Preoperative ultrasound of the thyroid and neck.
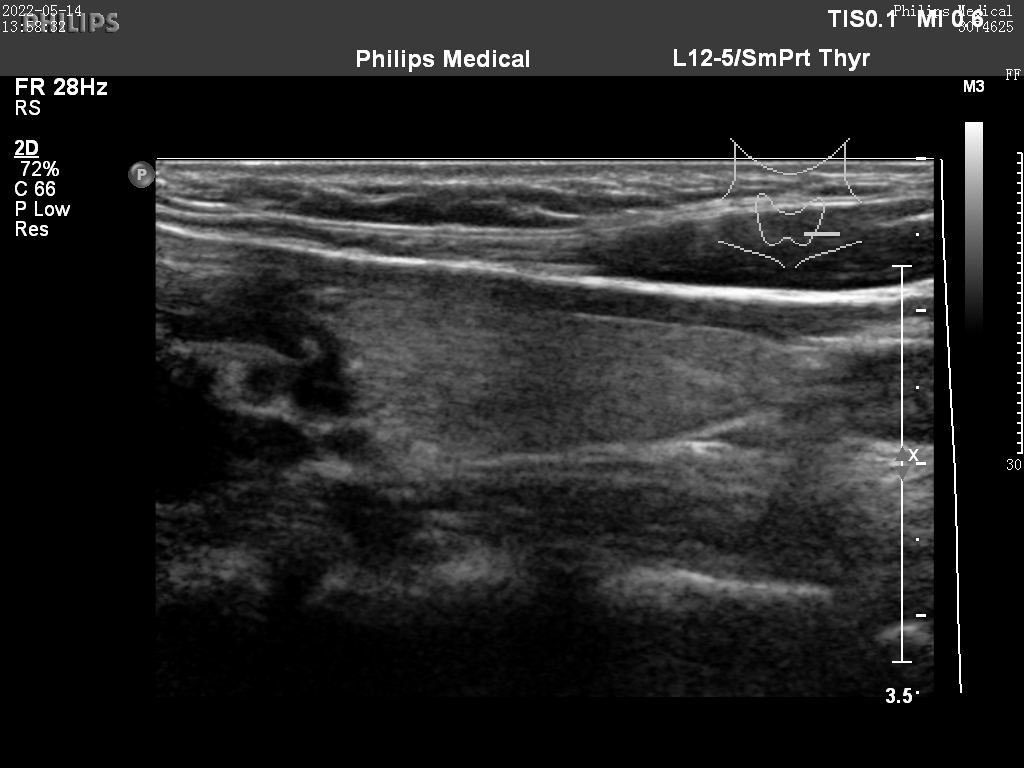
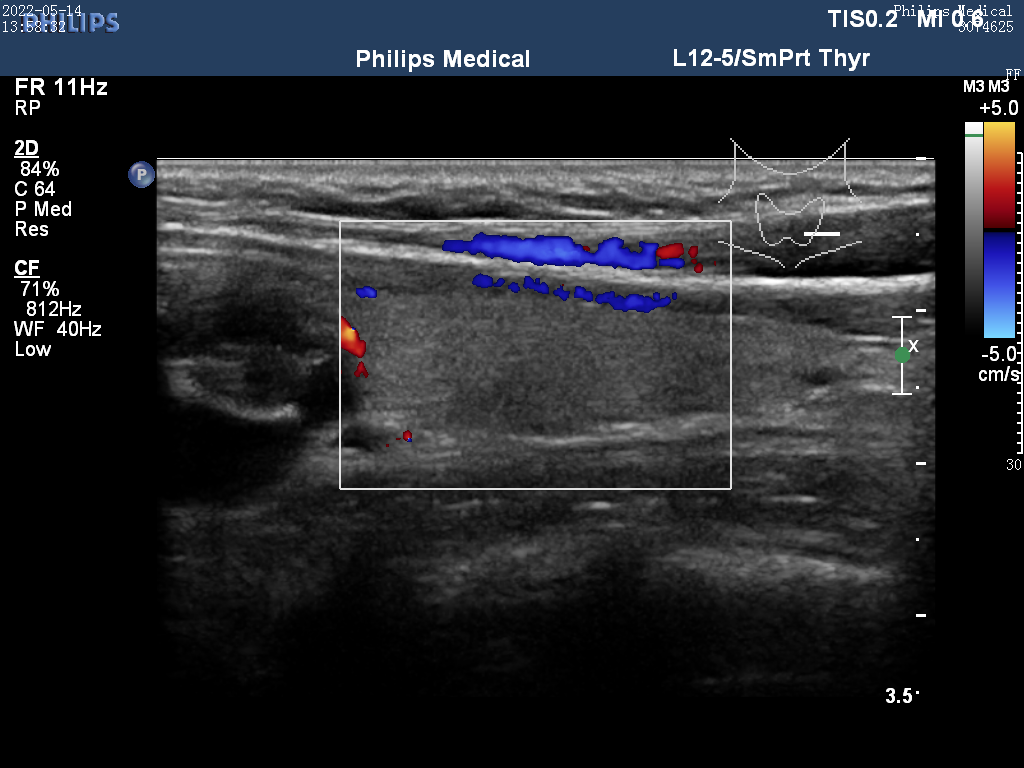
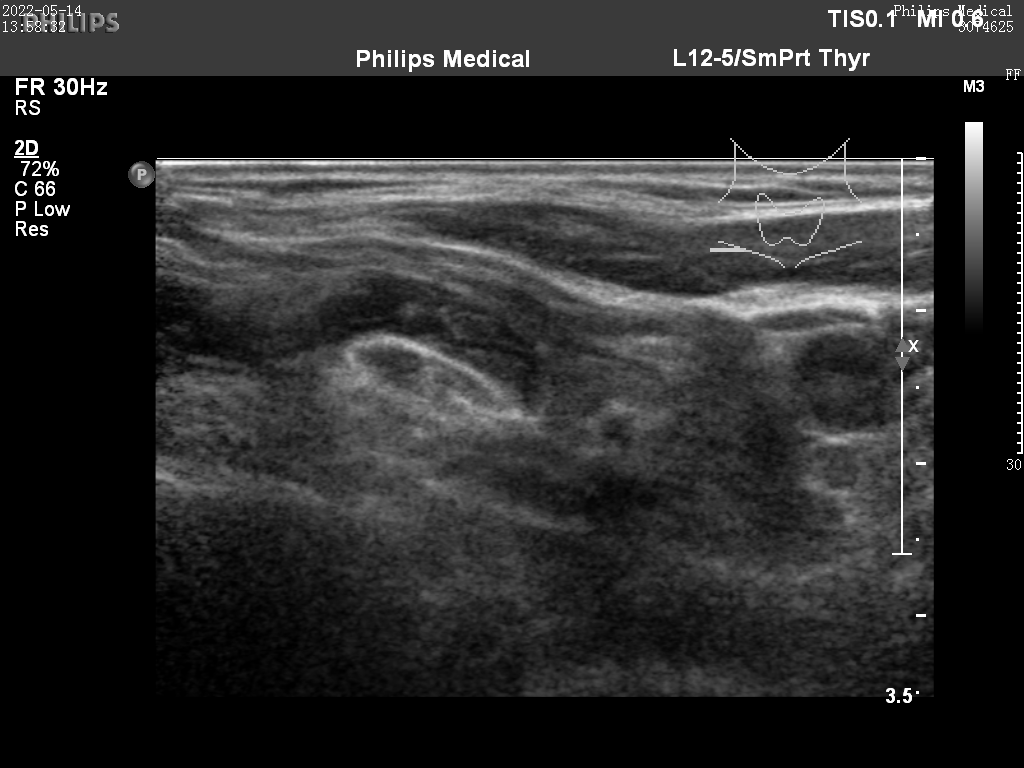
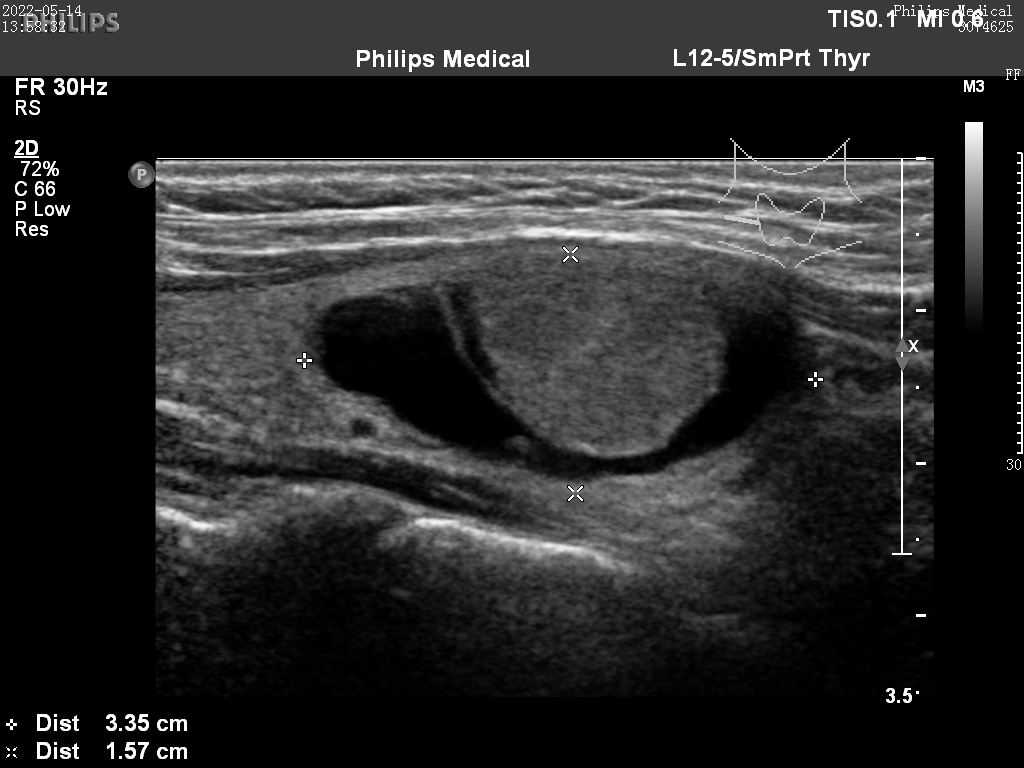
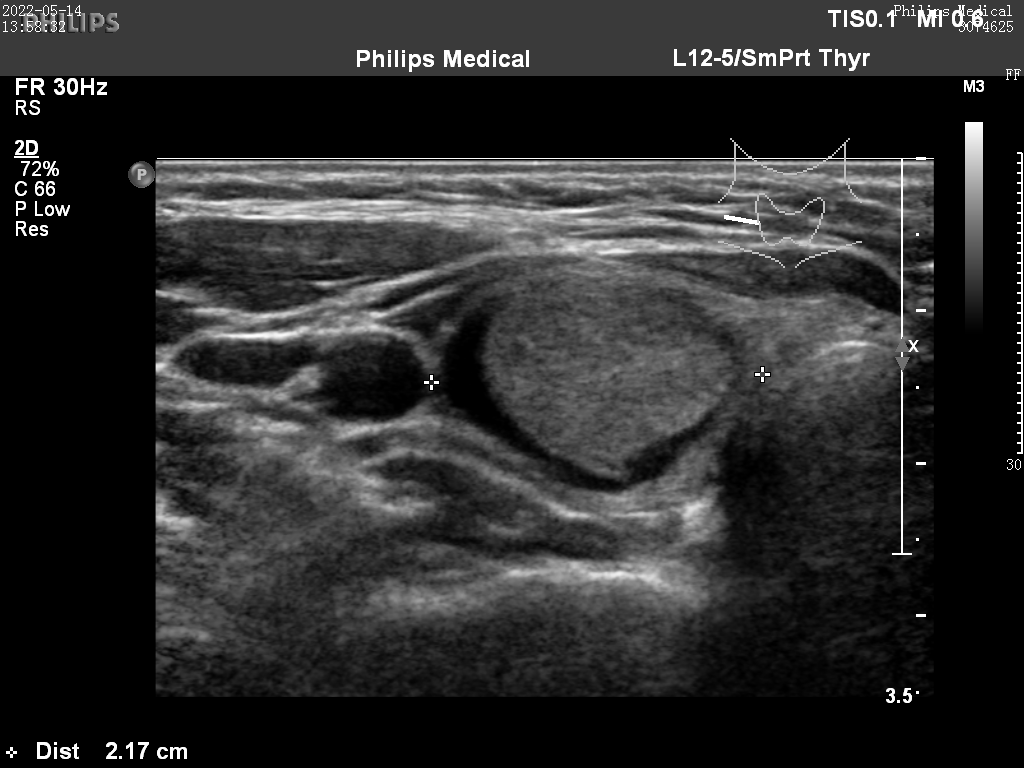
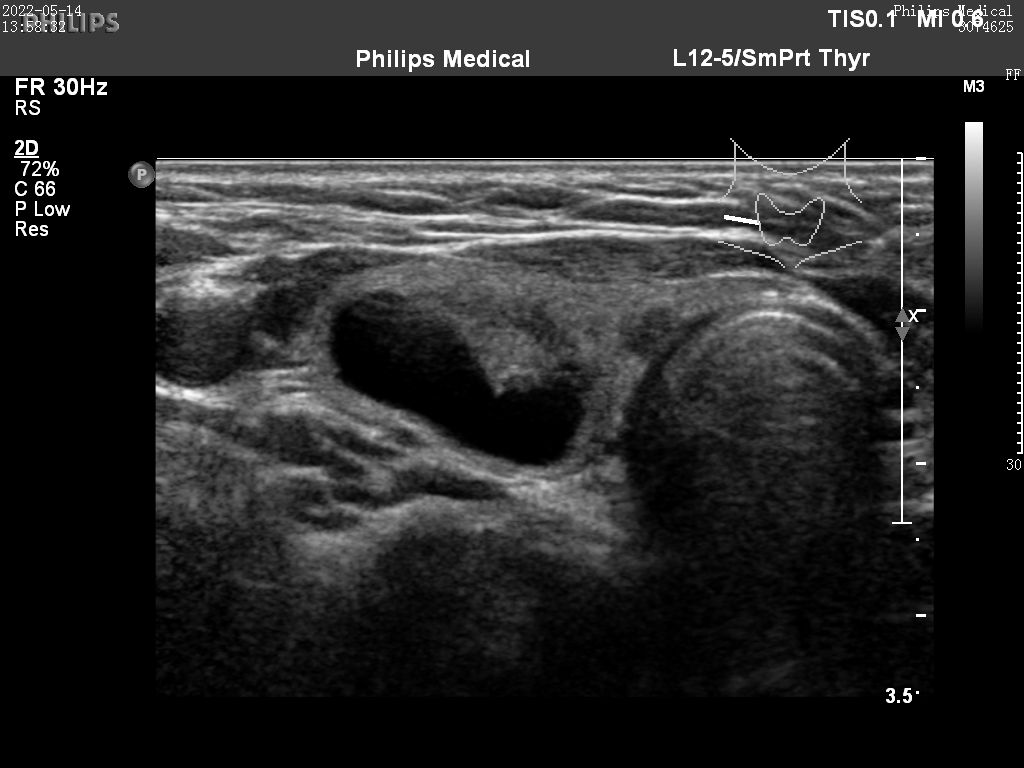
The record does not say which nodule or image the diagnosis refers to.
{"images": [{"image": 1, "mode": "B-mode", "plane": null, "calipers": false}, {"image": 2, "mode": "colour Doppler", "plane": null, "calipers": false}, {"image": 3, "mode": "B-mode", "plane": null, "calipers": false}, {"image": 4, "mode": "B-mode", "plane": "longitudinal", "calipers": true}, {"image": 5, "mode": "B-mode", "plane": null, "calipers": true}, {"image": 6, "mode": "B-mode", "plane": null, "calipers": false}], "surgical_pathology": "benign"}